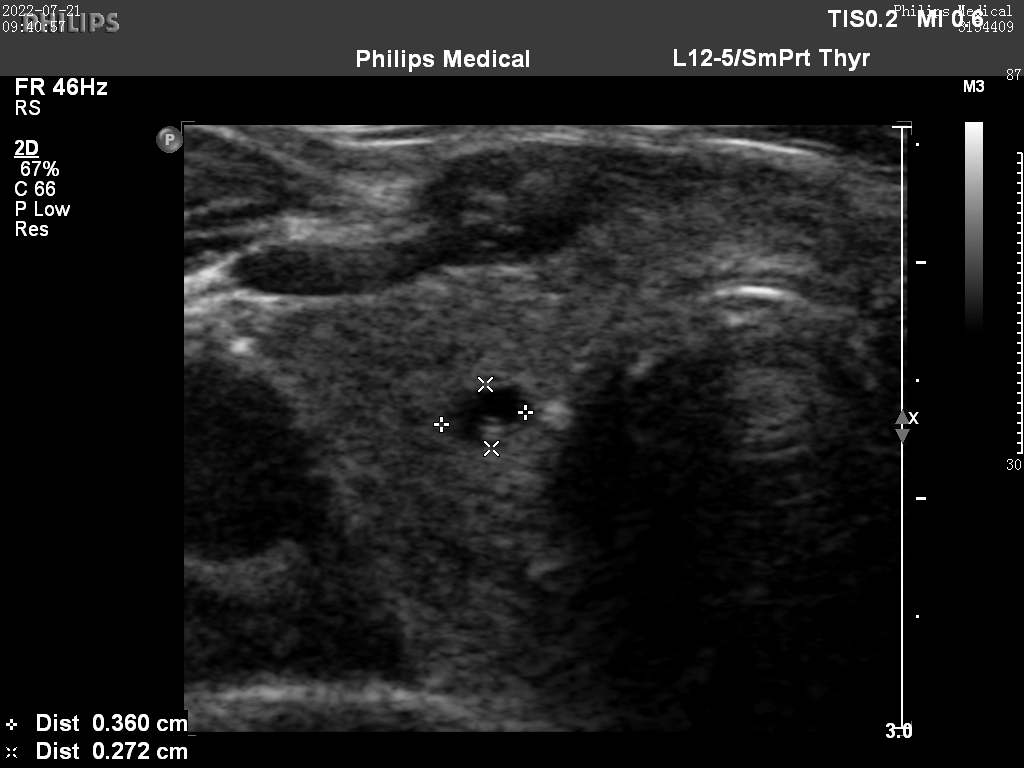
Thyroid ultrasound examination, with neck views.
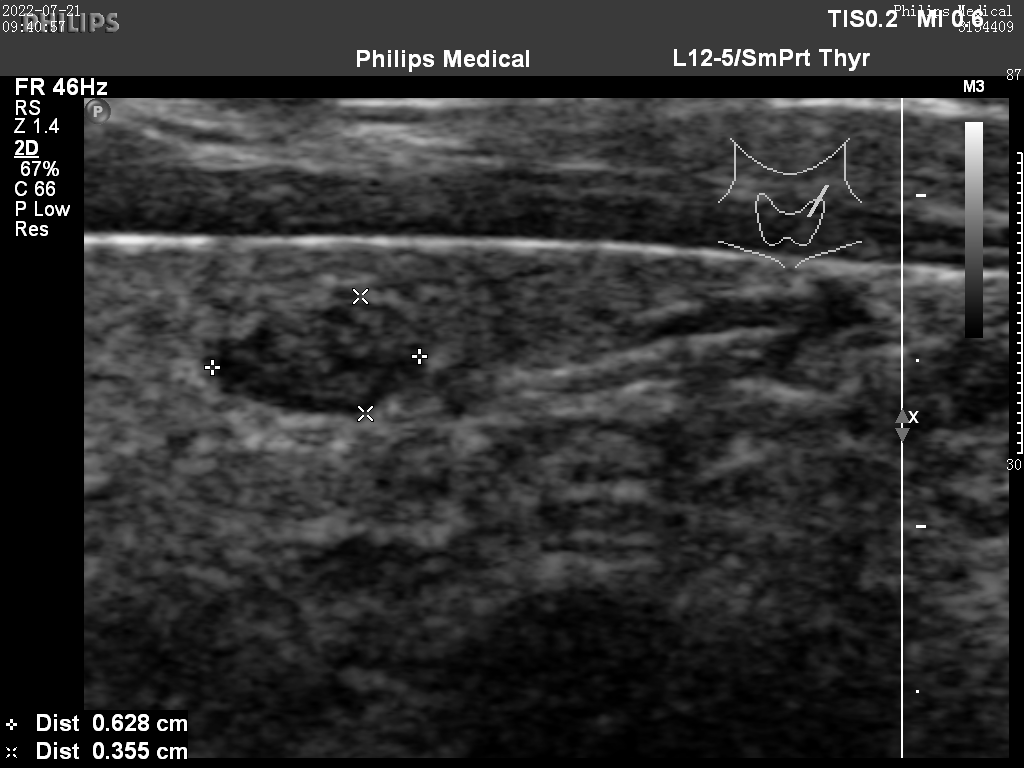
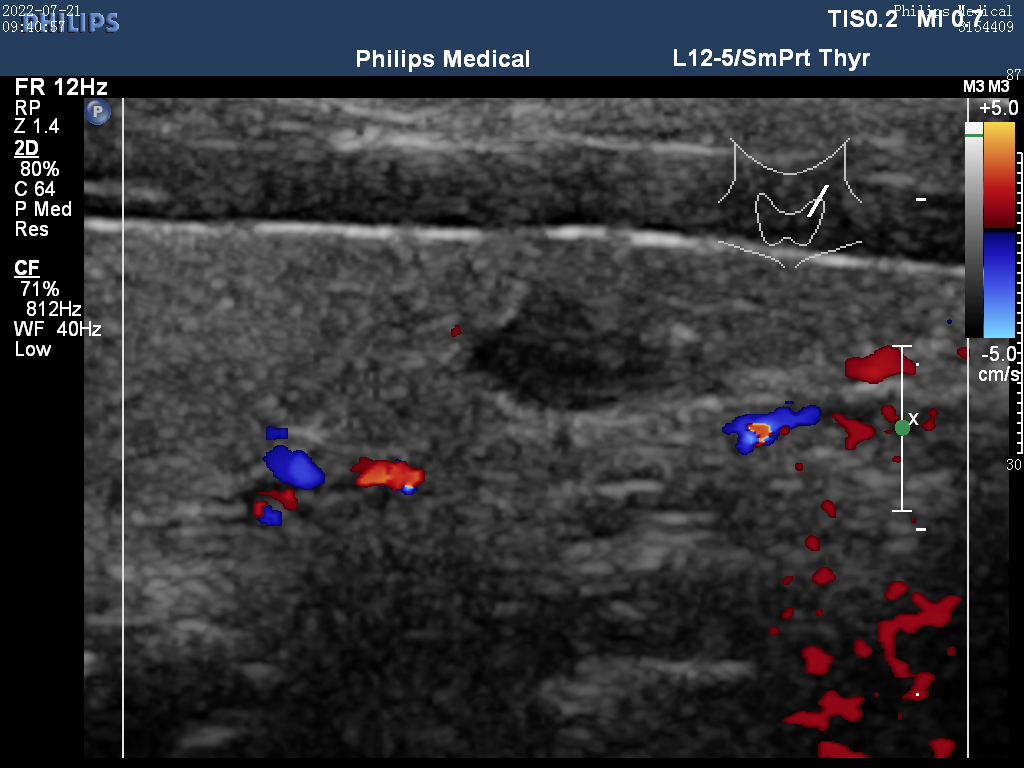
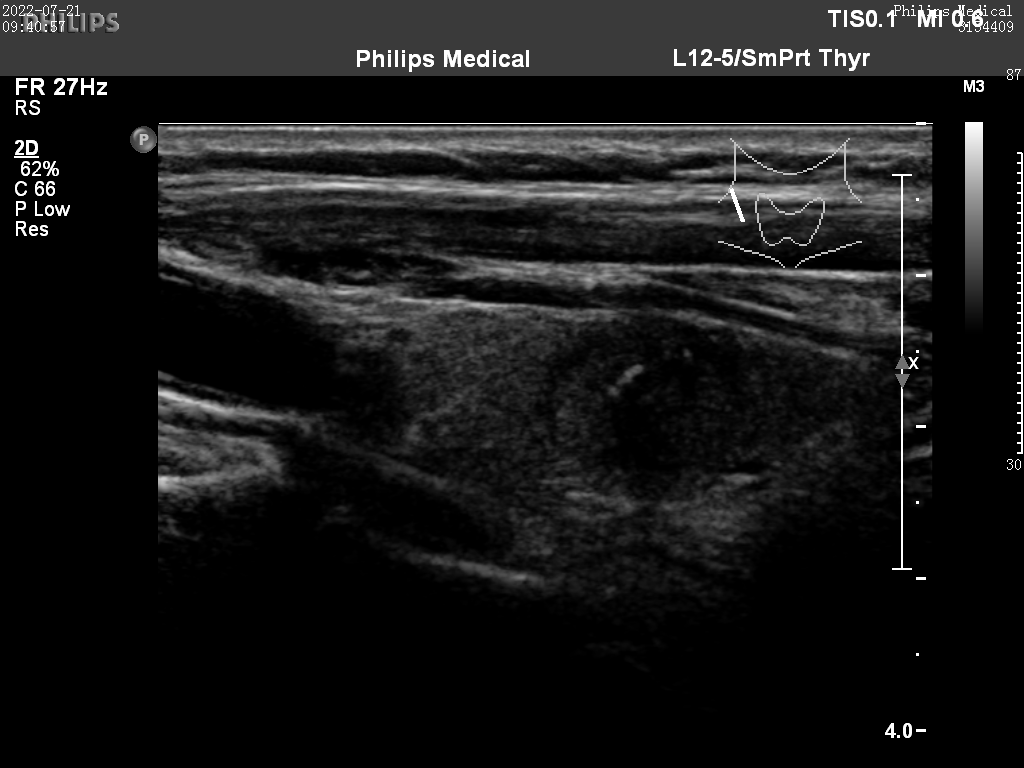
B-mode: images 1, 2 and 4. Colour flow Doppler: image 3. Transverse: image 1. Longitudinal: image 3. Calipers on images 1 and 2.
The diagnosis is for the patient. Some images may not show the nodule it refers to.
Pathology after thyroid surgery: benign.